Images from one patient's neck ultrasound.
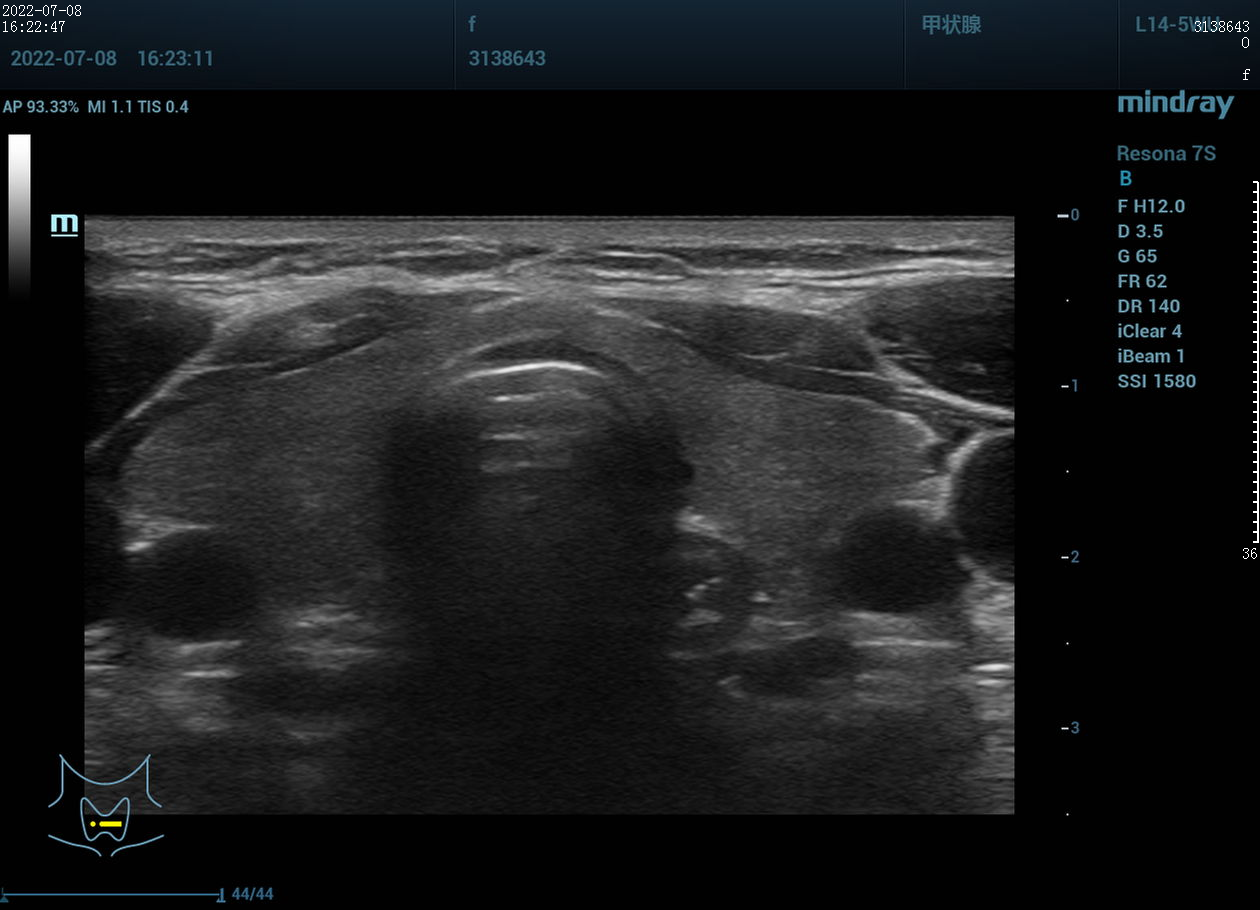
Image 1: B-mode, transverse.
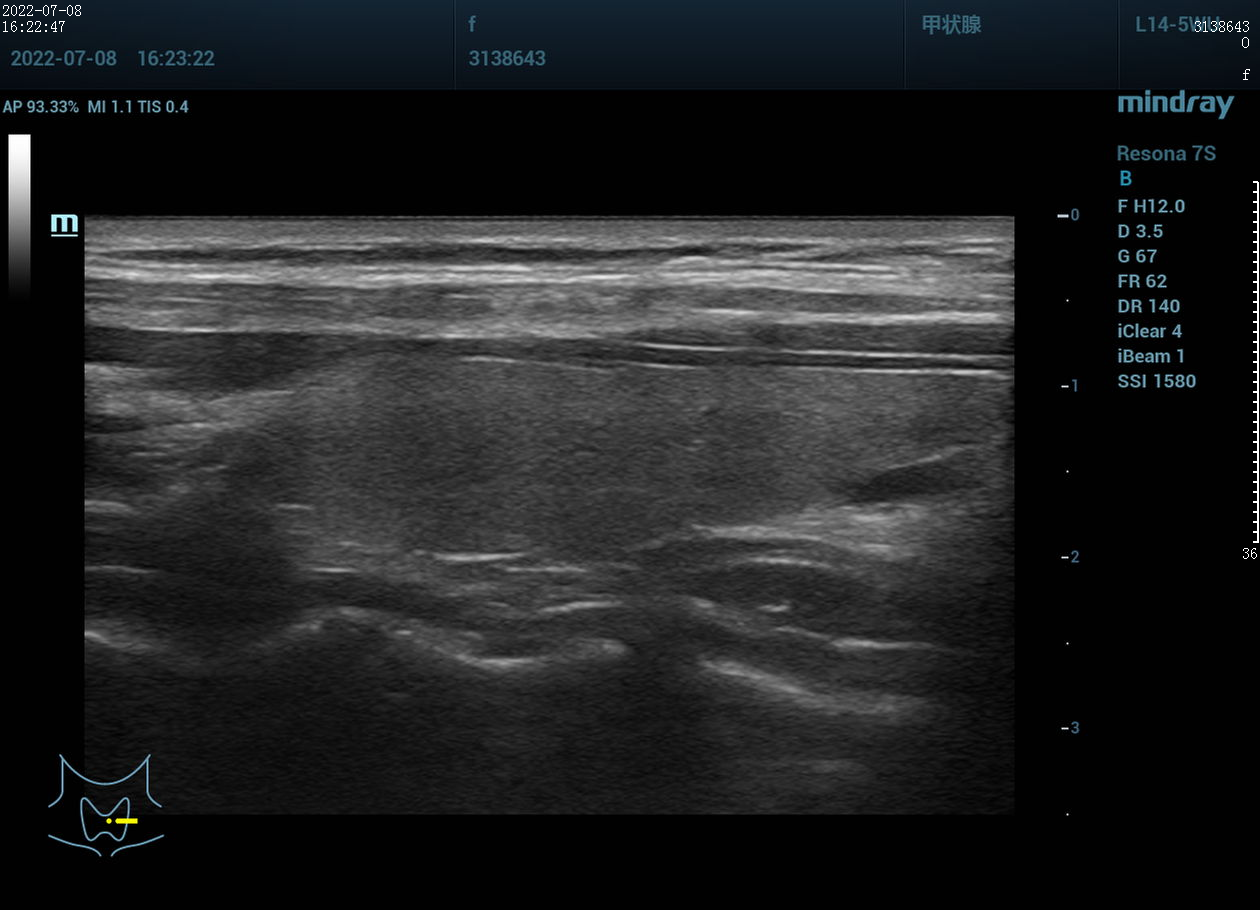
Image 2: B-mode.
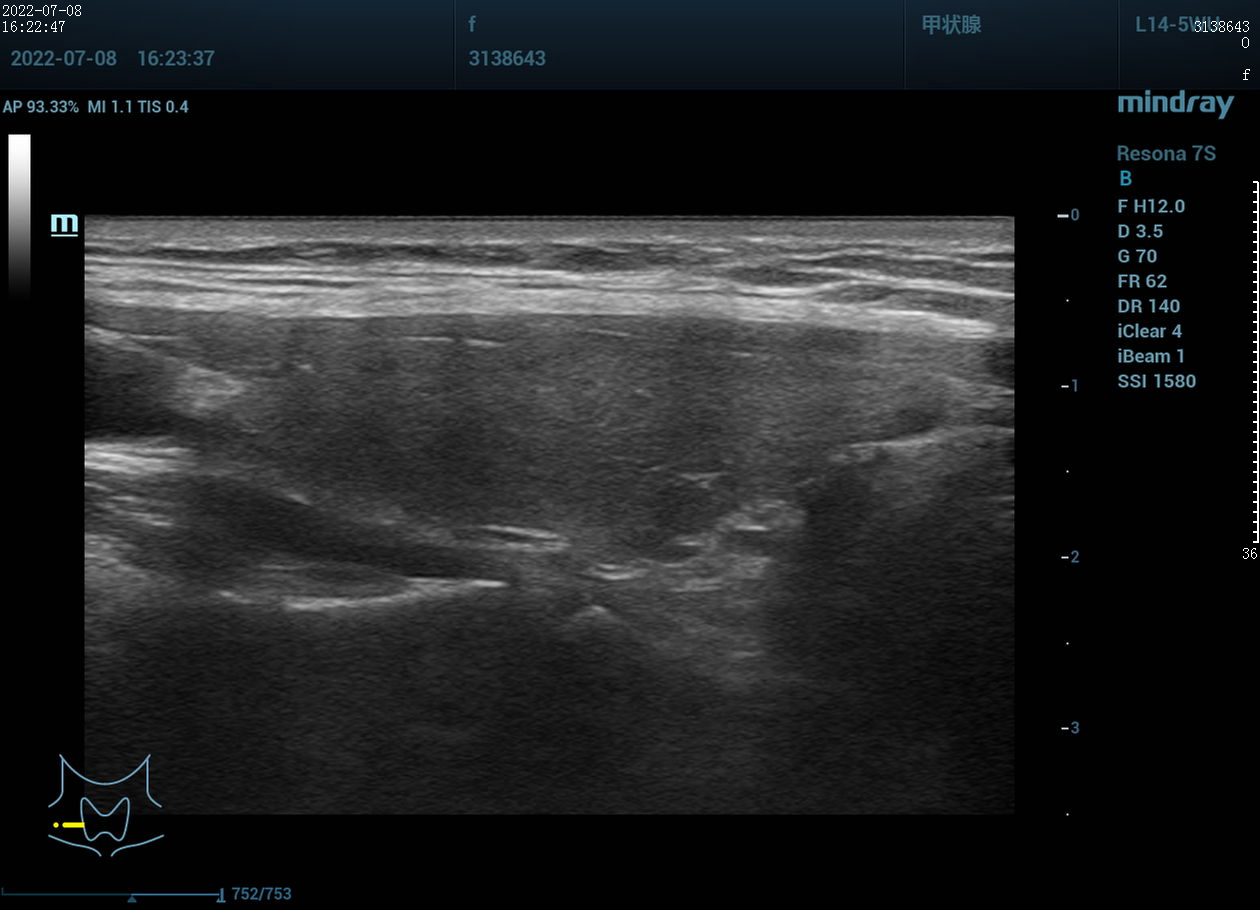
Image 3: B-mode.
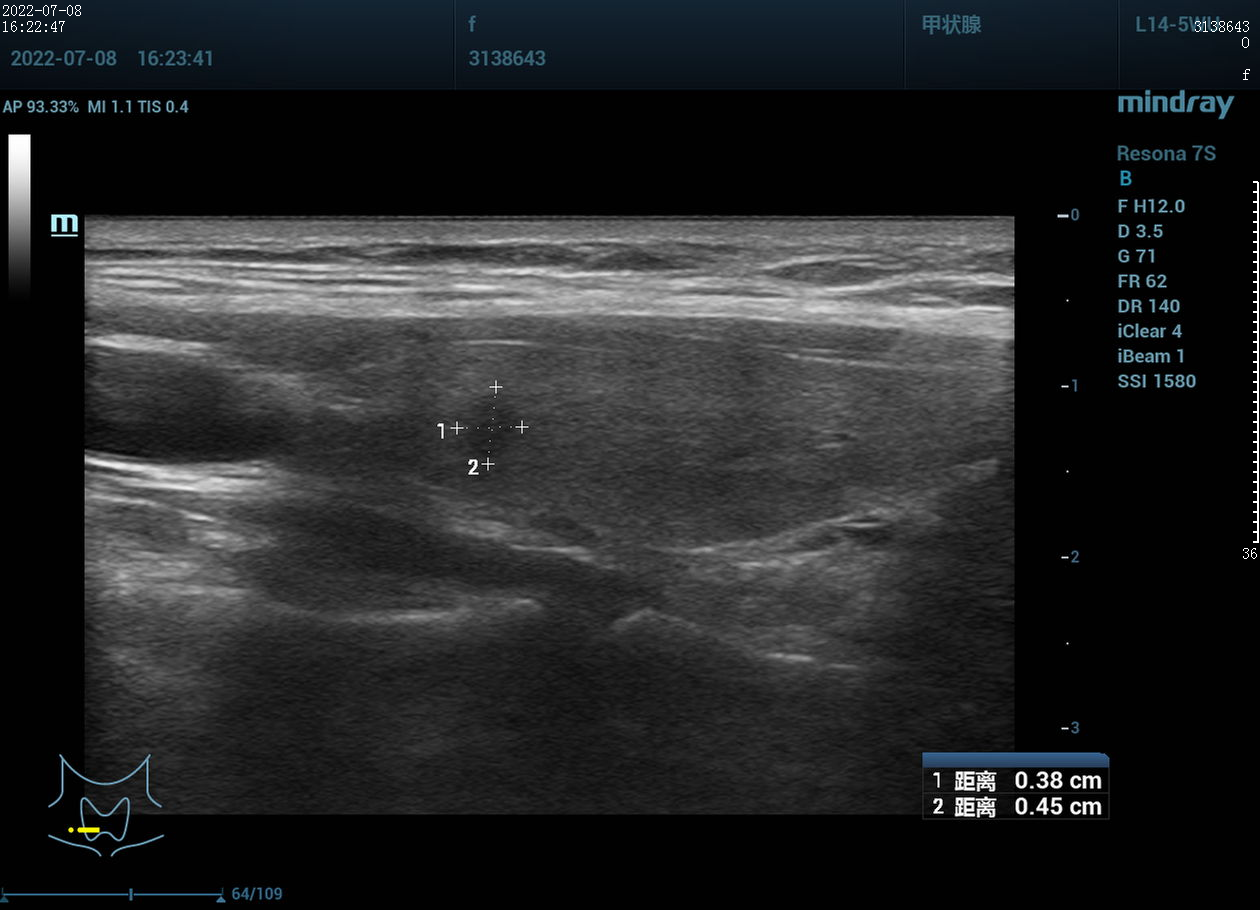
Image 4: B-mode, with calipers.
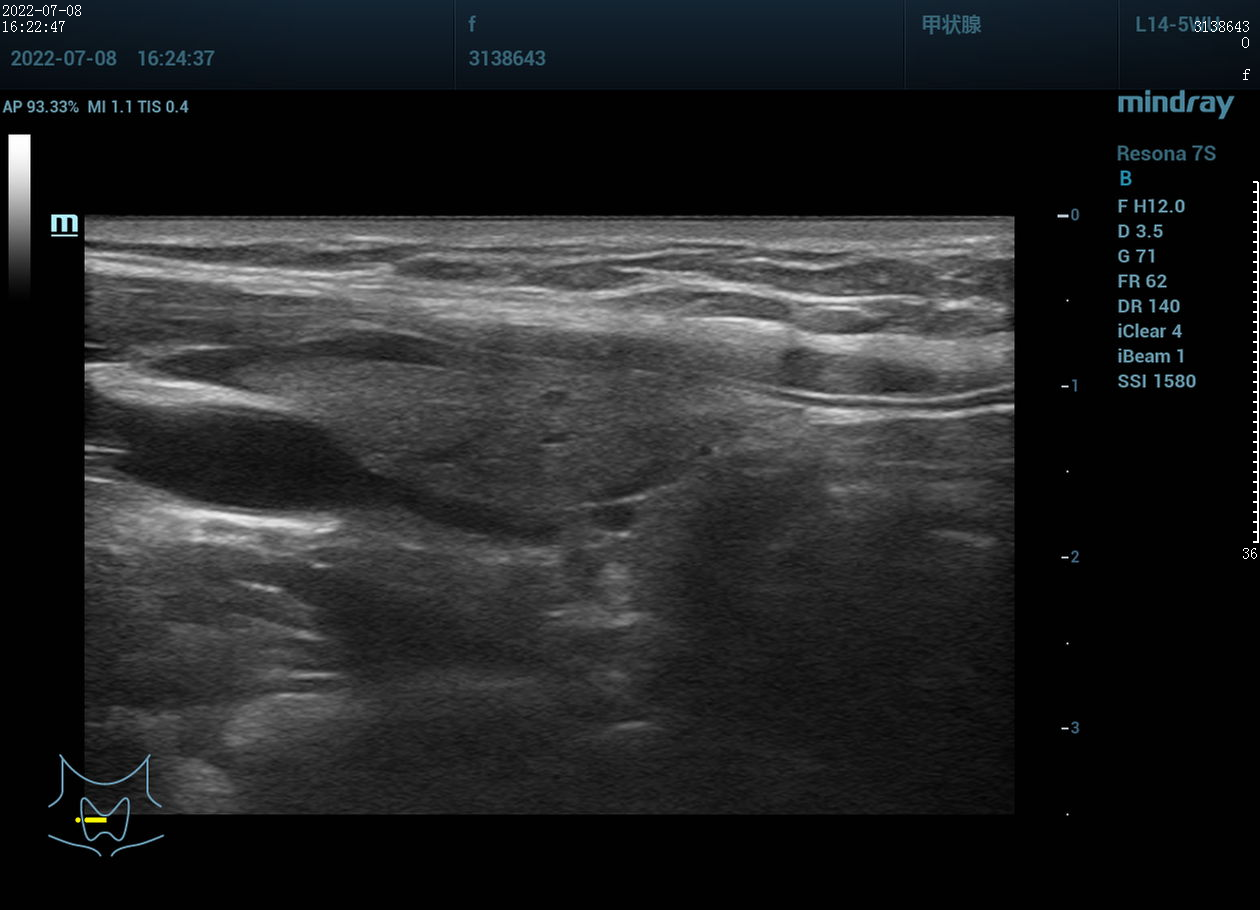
Image 5: B-mode.
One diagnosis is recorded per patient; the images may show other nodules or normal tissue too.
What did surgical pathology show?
Malignant.